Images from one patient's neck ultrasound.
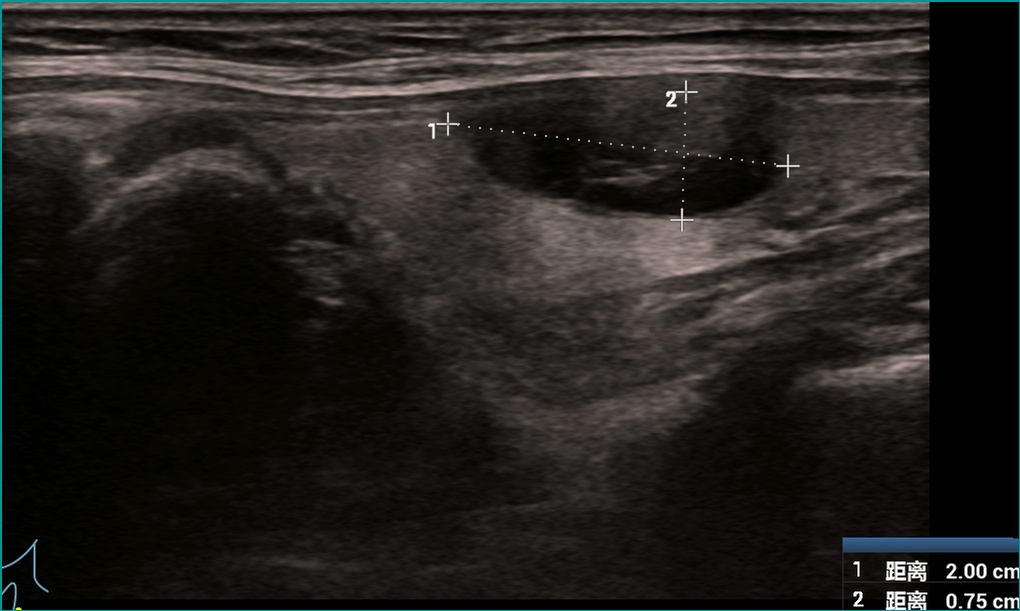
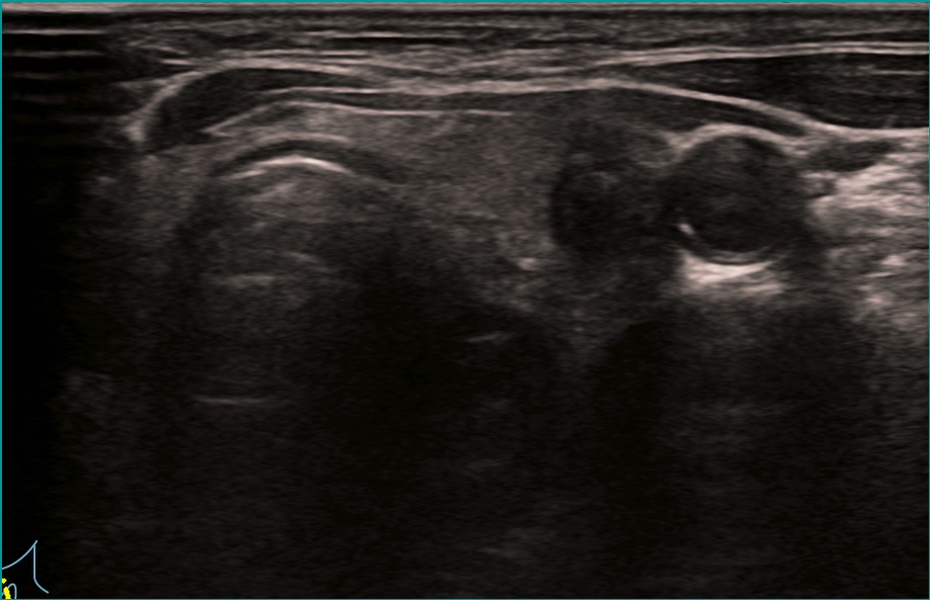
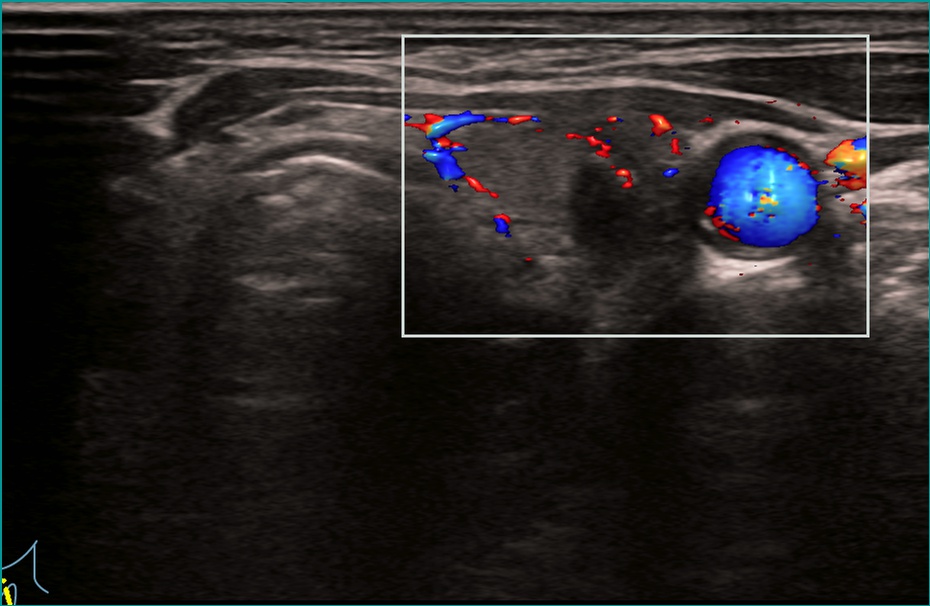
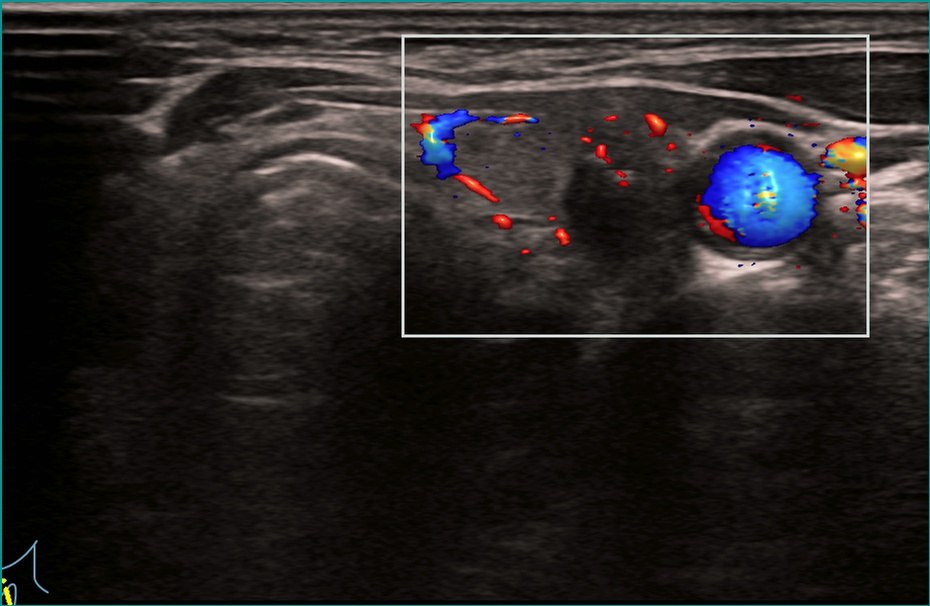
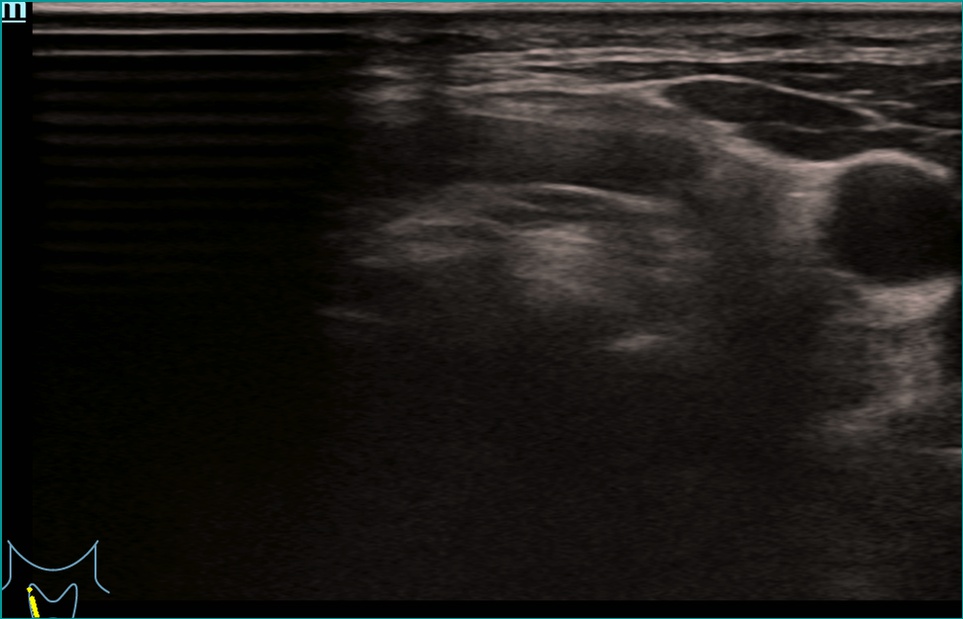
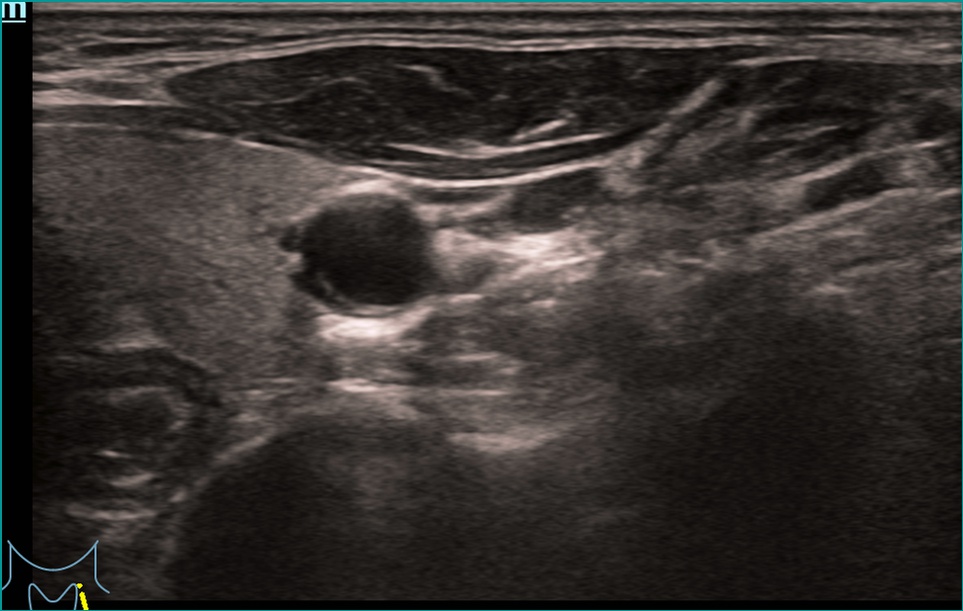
Grey-scale: images 1, 2, 5 and 6. Colour flow Doppler: images 3 and 4. Transverse: images 2, 3 and 4. Calipers on image 1.
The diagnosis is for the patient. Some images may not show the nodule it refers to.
Pathology after thyroid surgery: malignant.